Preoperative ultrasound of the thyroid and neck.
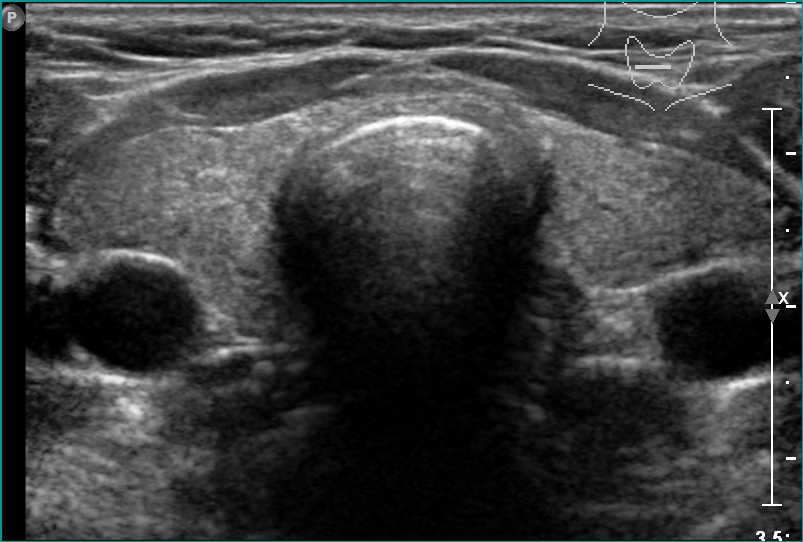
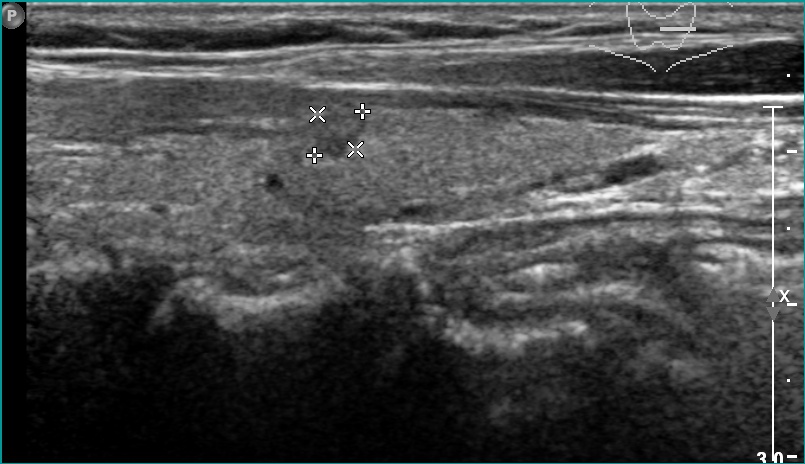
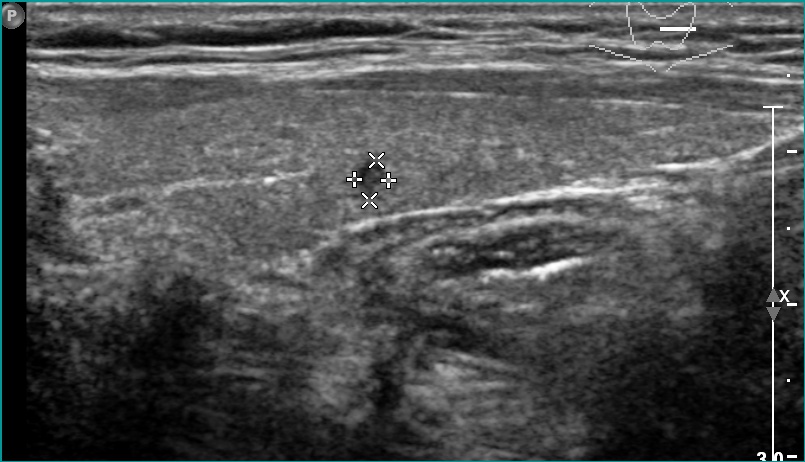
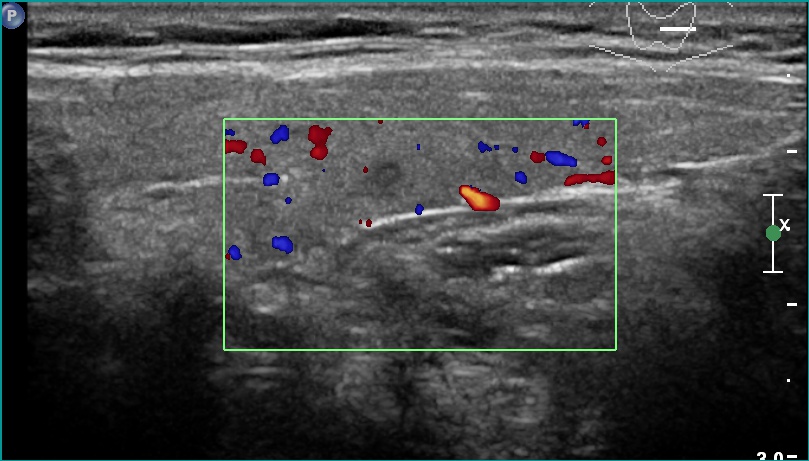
Grey-scale: images 1, 2 and 3. Colour Doppler: image 4. Transverse: image 1. Calipers on images 2 and 3.
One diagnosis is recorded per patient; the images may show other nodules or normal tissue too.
The thyroid tissue removed at surgery was malignant on histology.